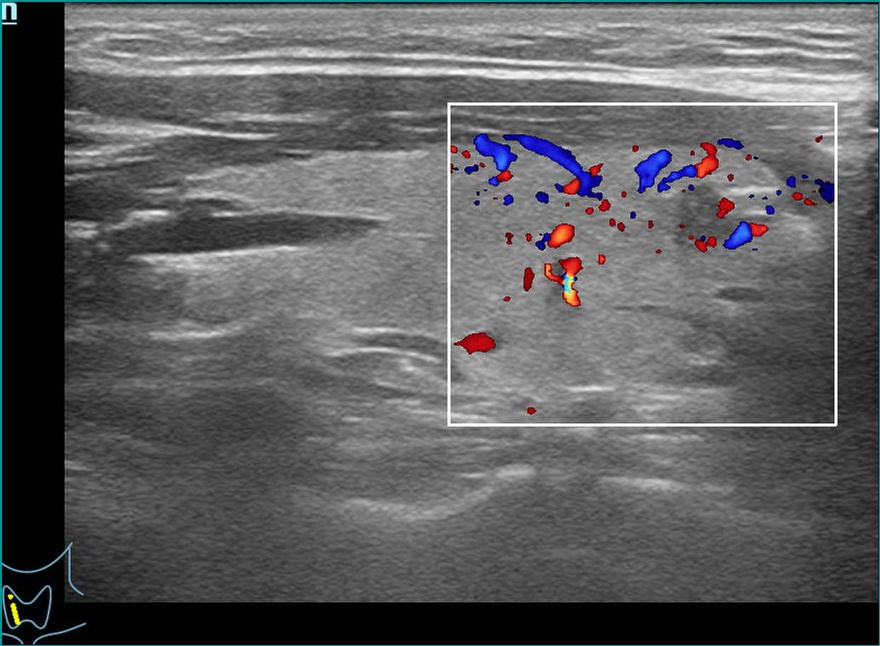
Ultrasound of the thyroid gland.
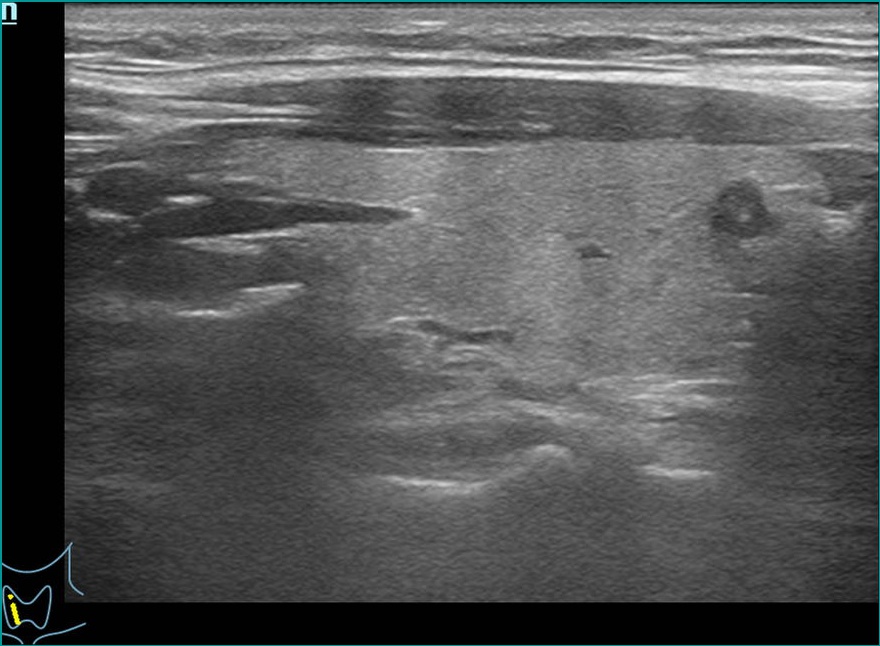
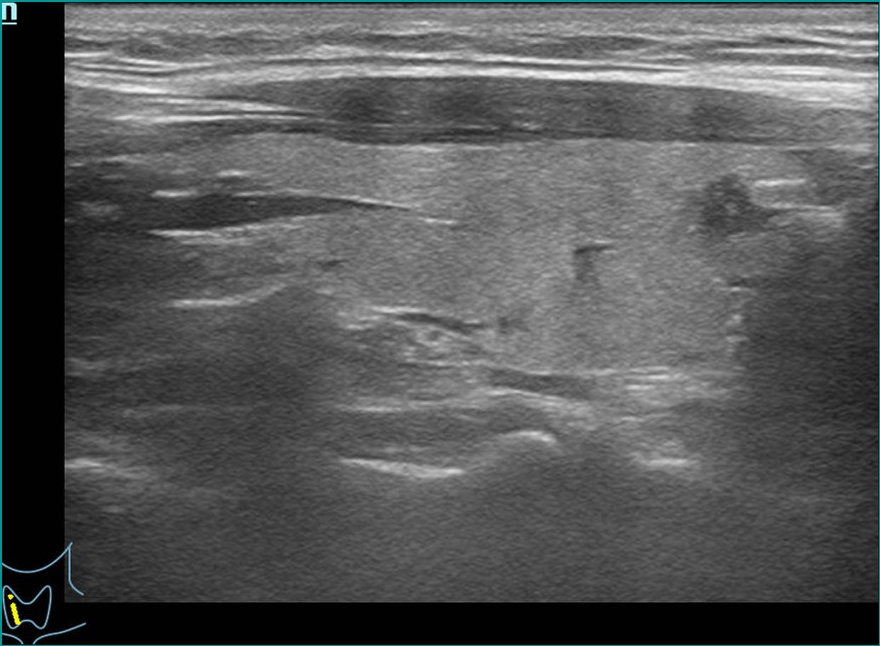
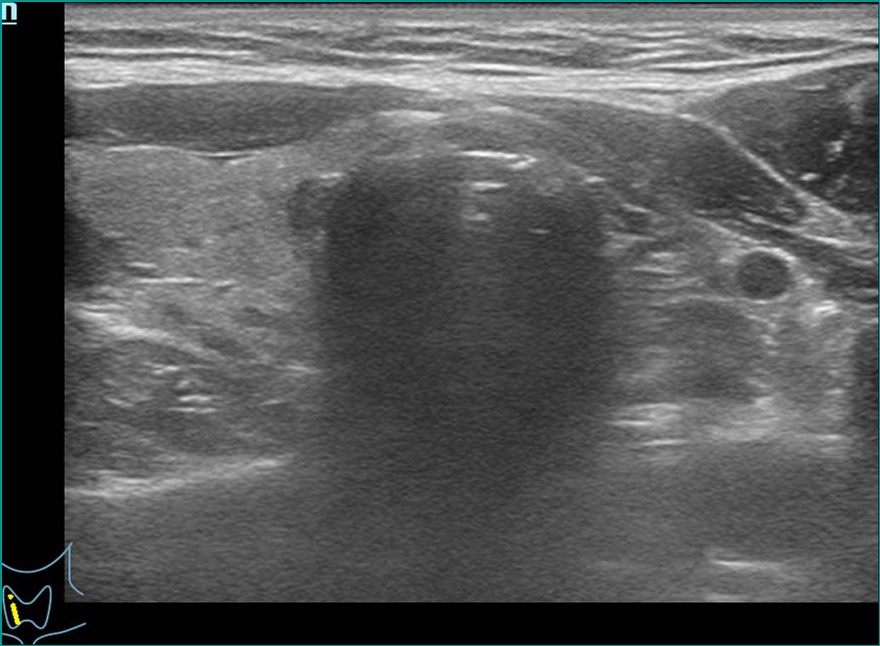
B-mode: images 2, 3 and 4. Colour Doppler: image 1. Longitudinal: images 1, 2 and 3. No calipers are shown.
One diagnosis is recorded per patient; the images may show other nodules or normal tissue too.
The patient had thyroid surgery, and histology showed a malignant tumour.